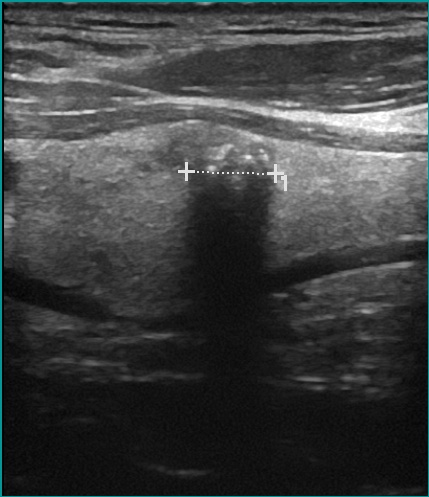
Thyroid and neck sonography.
Image 1: B-mode, longitudinal, calipers placed.
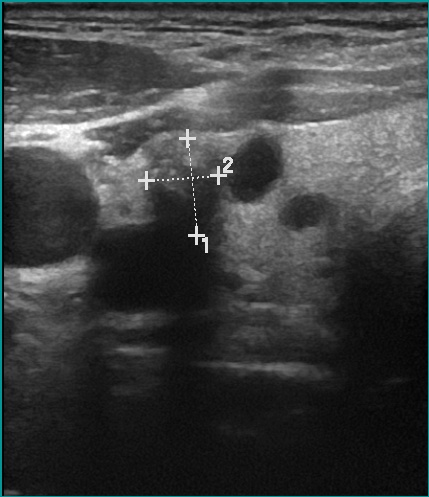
Image 2: B-mode, transverse, calipers placed.
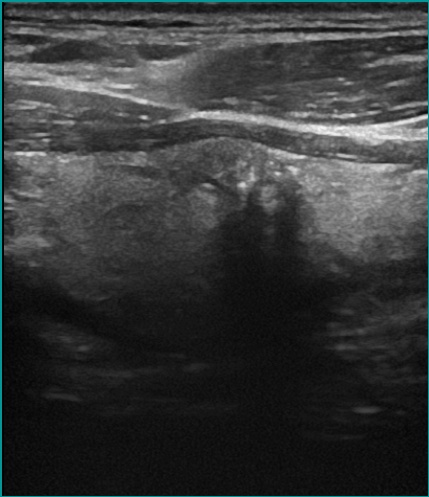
Image 3: B-mode.
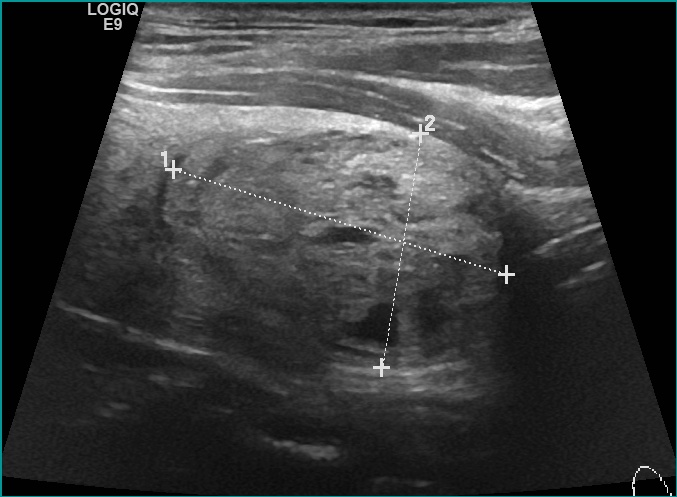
Image 4: B-mode, calipers placed.
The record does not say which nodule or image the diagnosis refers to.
Surgical histology: malignant.